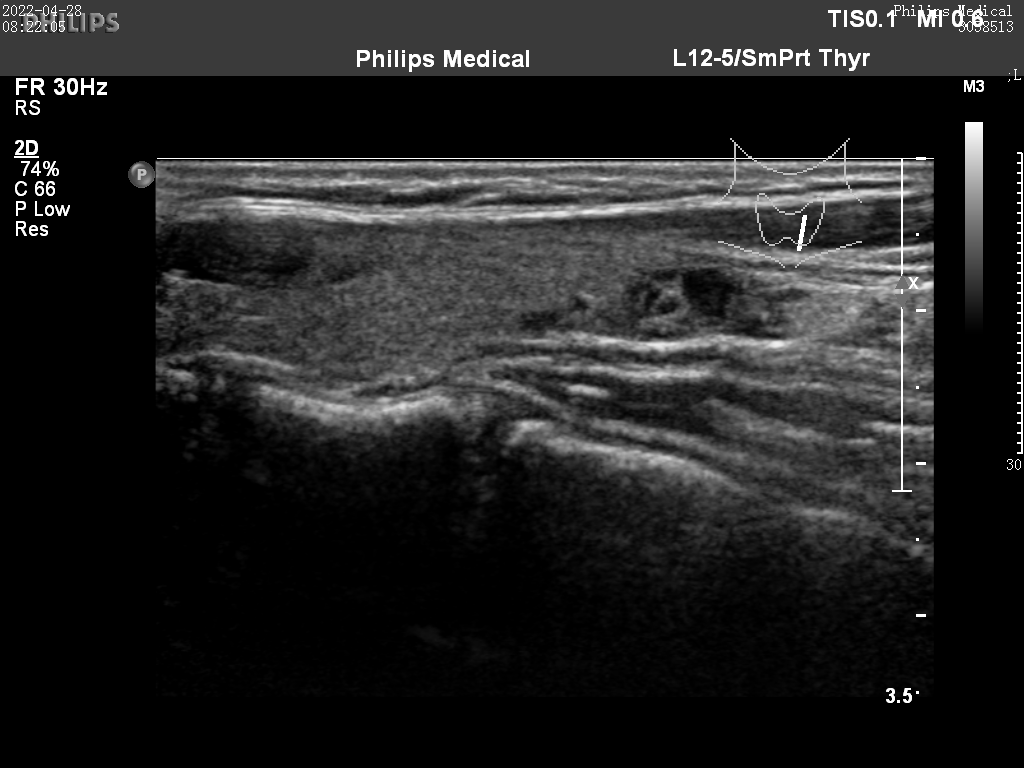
Thyroid ultrasound examination, with neck views.
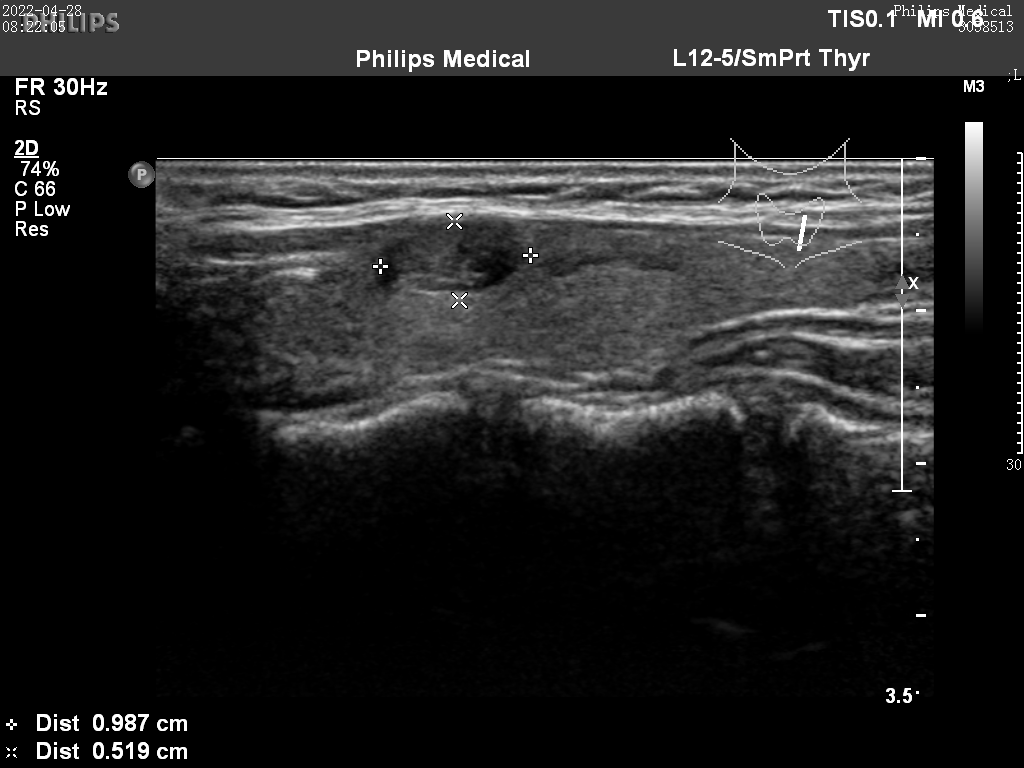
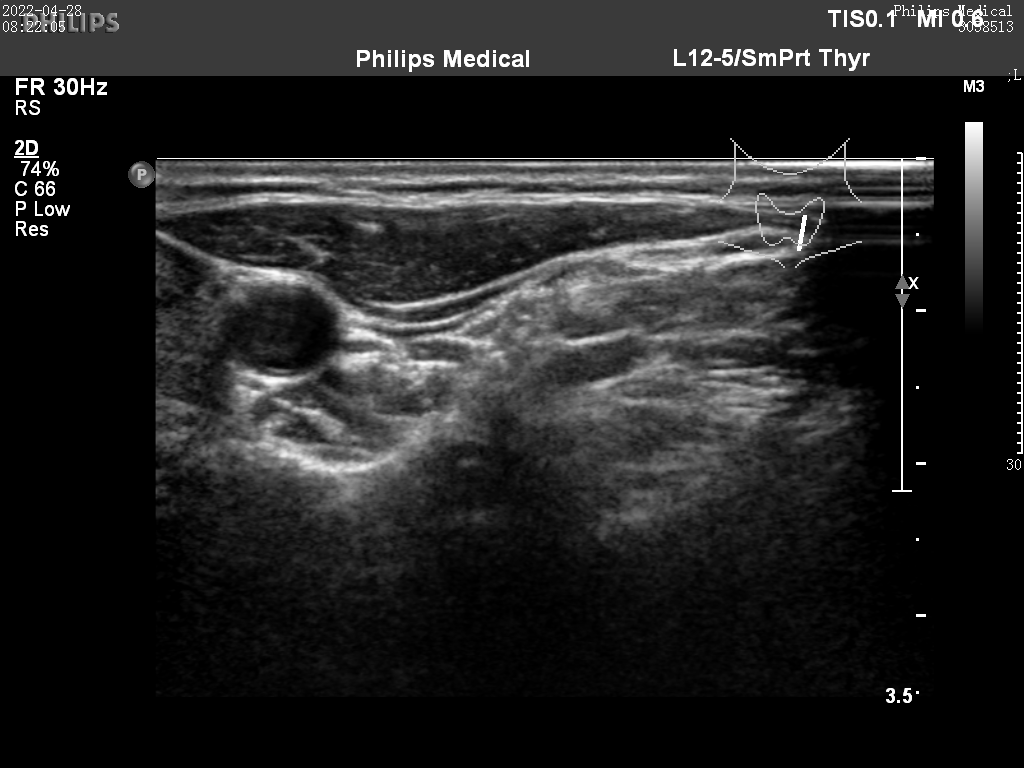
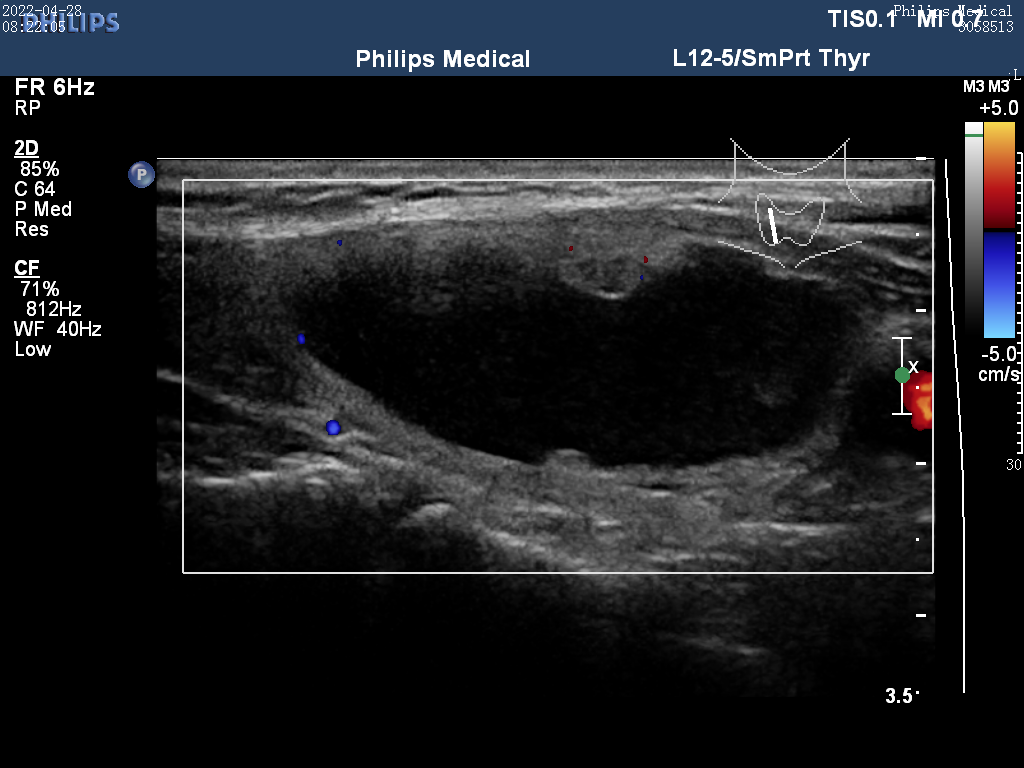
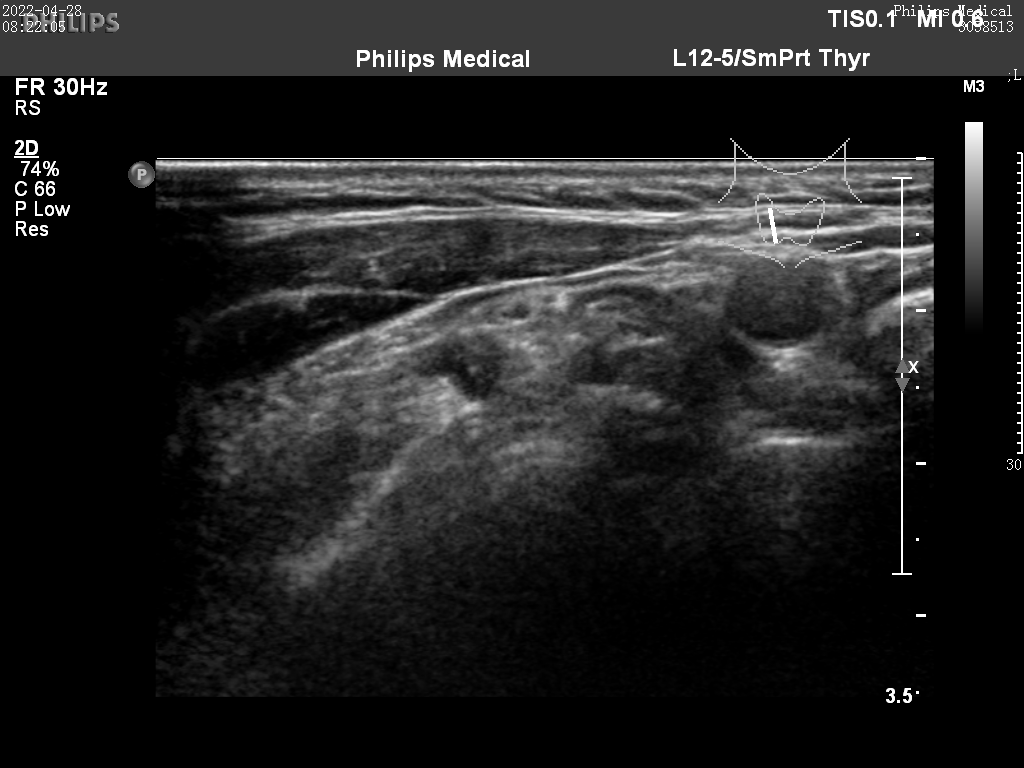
B-mode: images 1, 2, 3 and 5. Colour flow Doppler: image 4. Longitudinal: images 1 and 2. Calipers are placed on image 2.
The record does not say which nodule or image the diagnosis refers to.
Pathology outcome: benign.